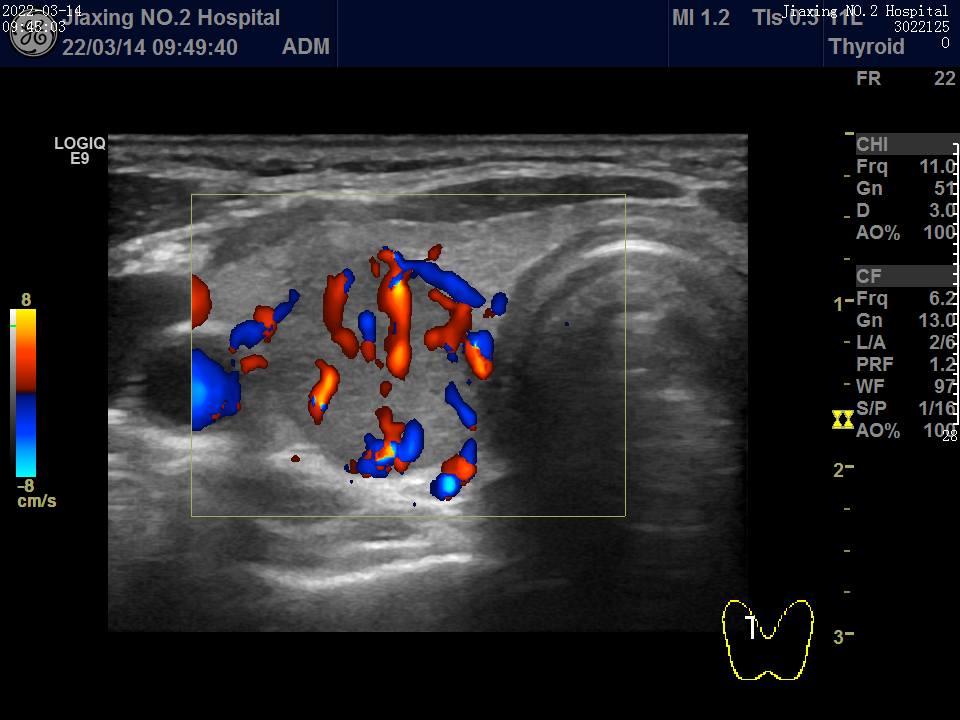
Thyroid sonography.
Image 1: Colour flow Doppler, transverse.
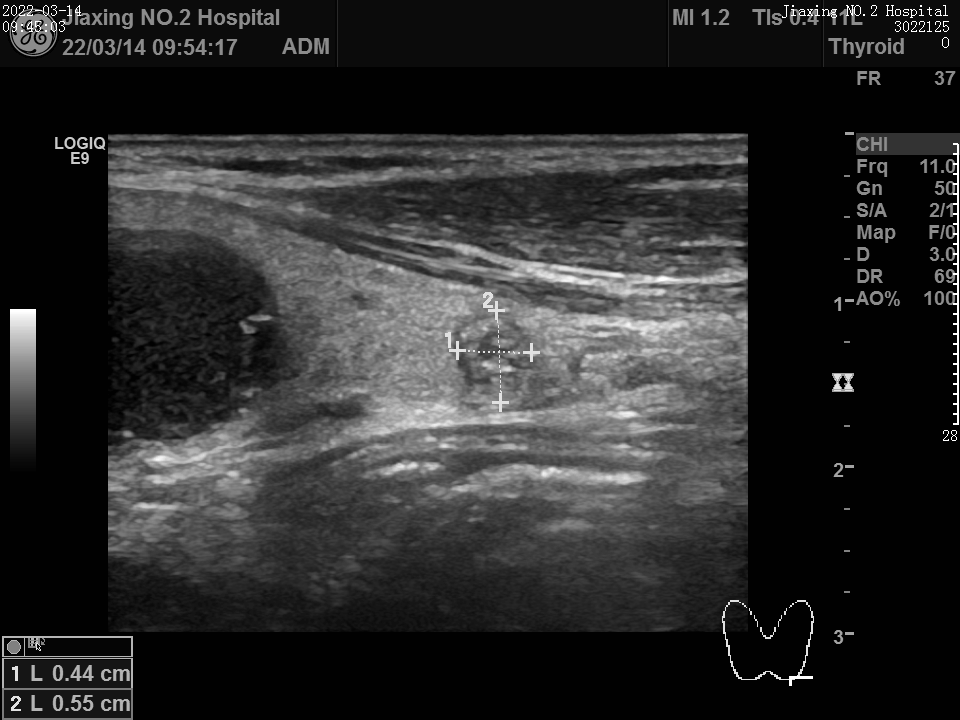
Image 2: Grey-scale, with calipers.
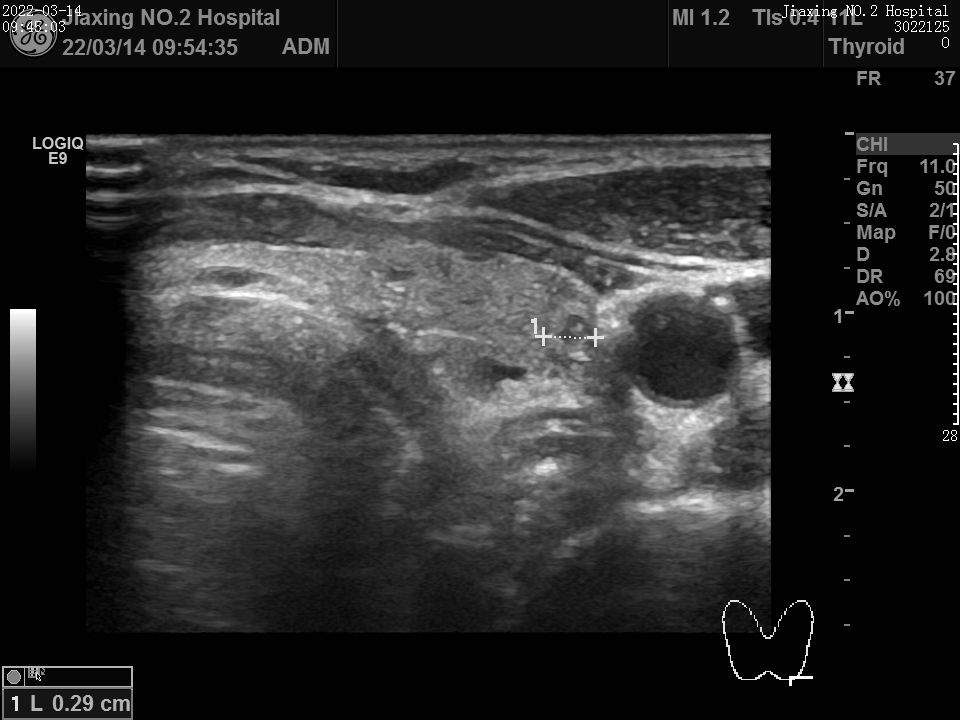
Image 3: Grey-scale, transverse, with calipers.
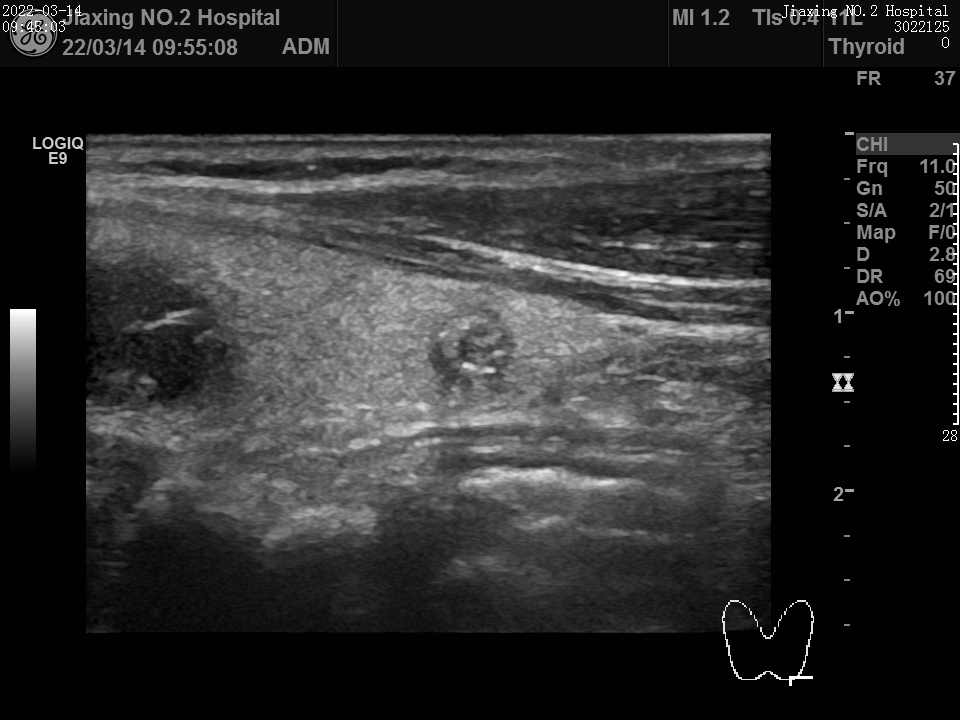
Image 4: Grey-scale.
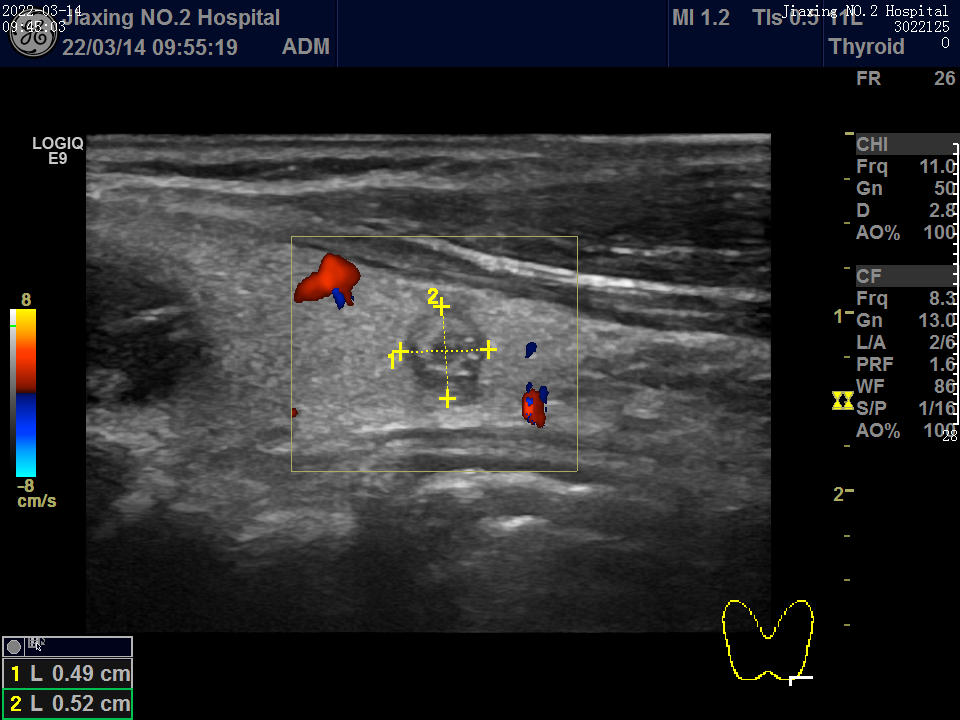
Image 5: Colour flow Doppler, with calipers.
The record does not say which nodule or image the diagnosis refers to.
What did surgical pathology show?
Benign.